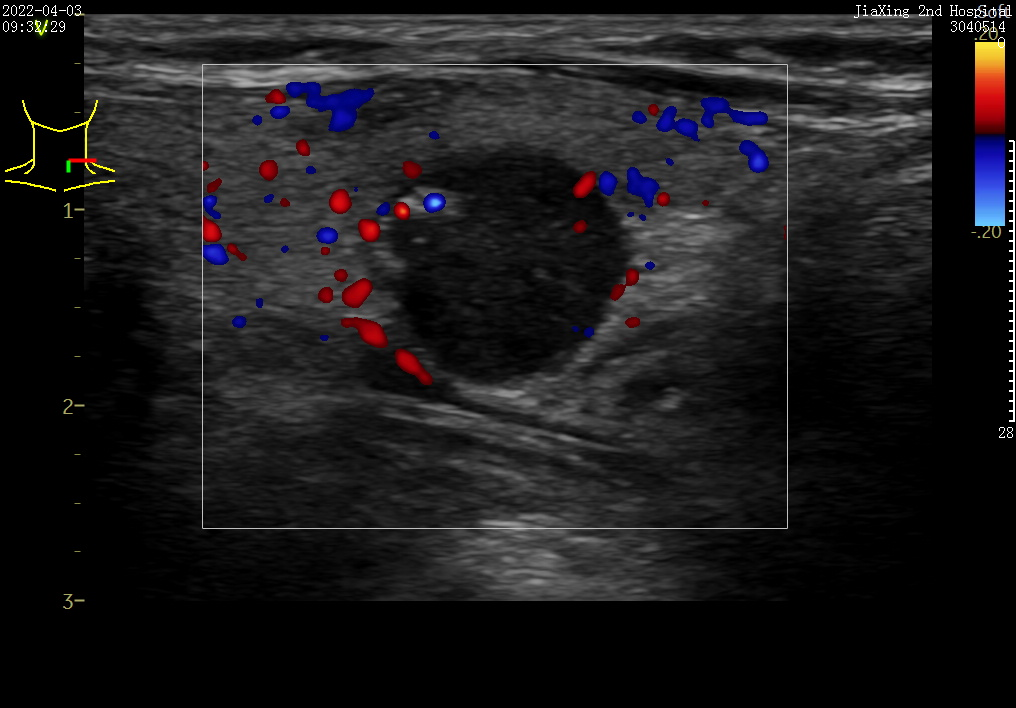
Neck ultrasound for thyroid disease.
Image 1: Colour flow Doppler, transverse.
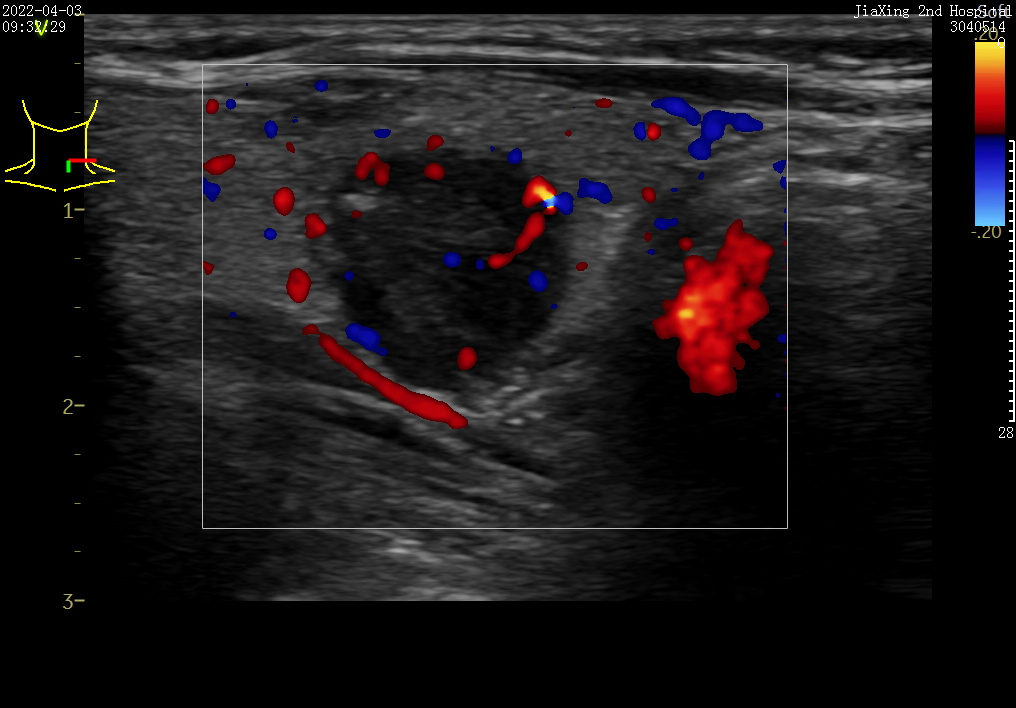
Image 2: Colour flow Doppler, transverse.
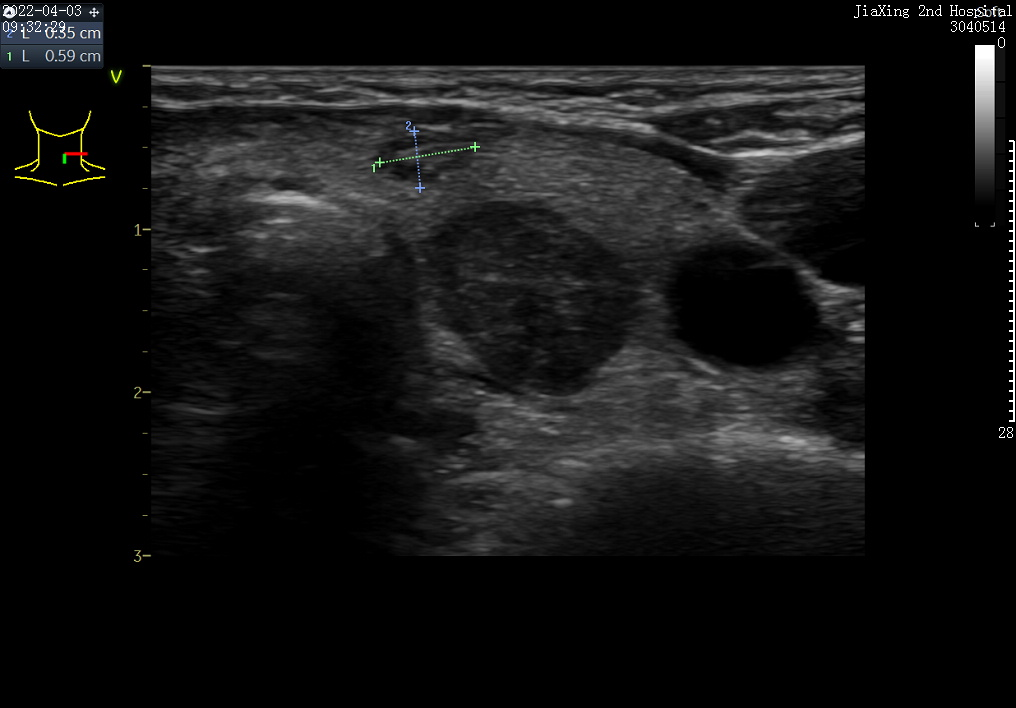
Image 3: Grey-scale, transverse, with calipers.
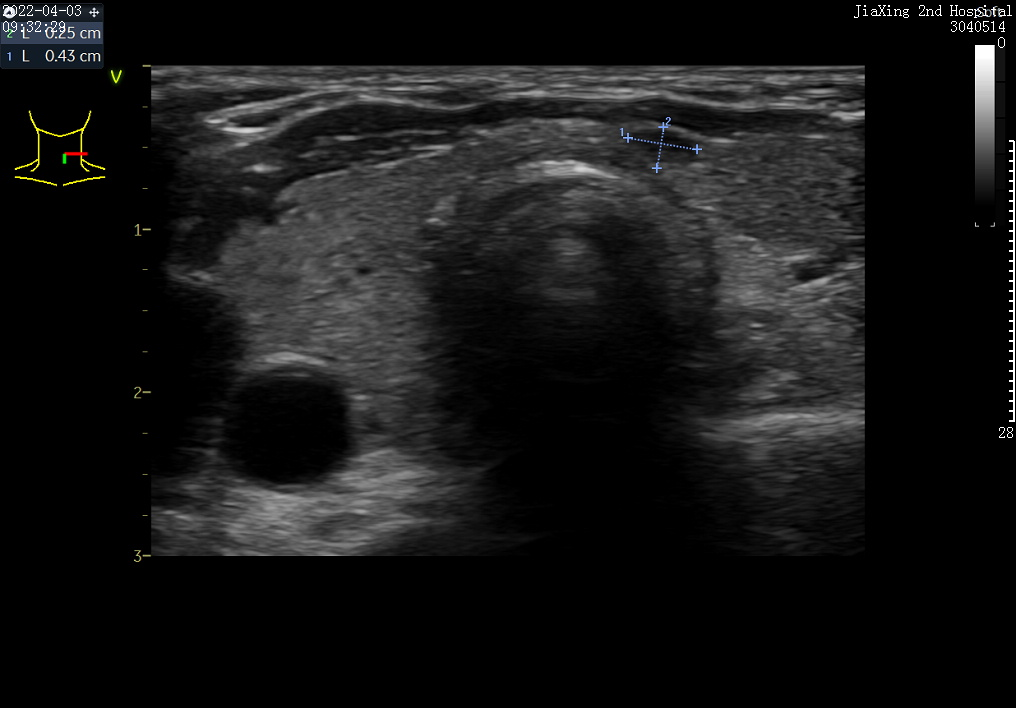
Image 4: Grey-scale, transverse, with calipers.
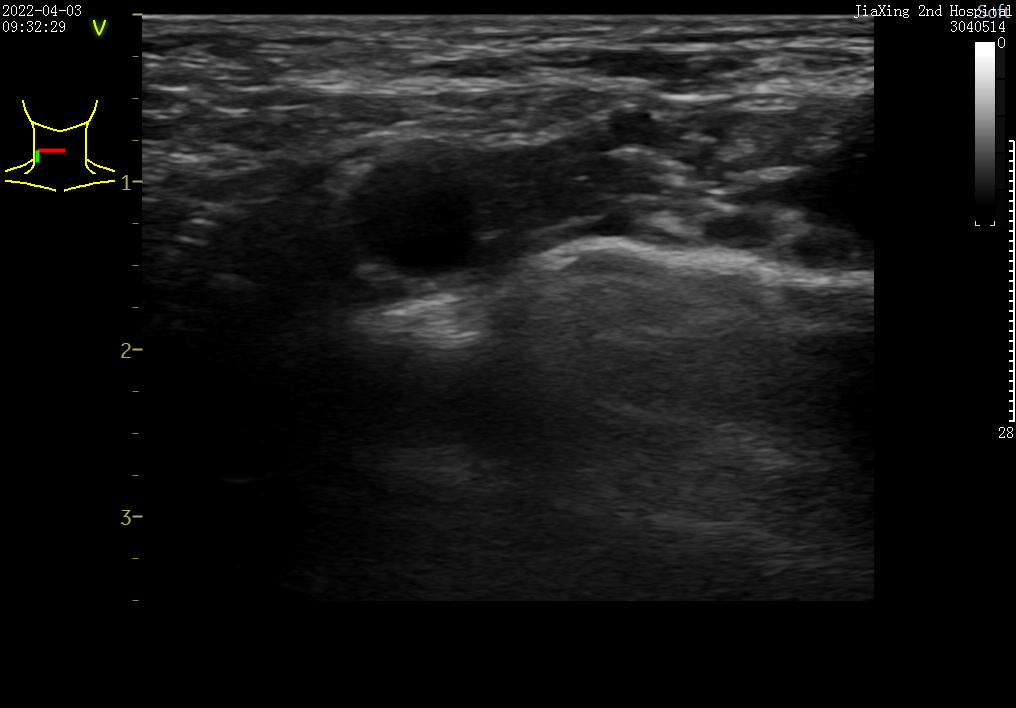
Image 5: Grey-scale.
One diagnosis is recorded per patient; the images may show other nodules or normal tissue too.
Pathology after thyroid surgery: malignant.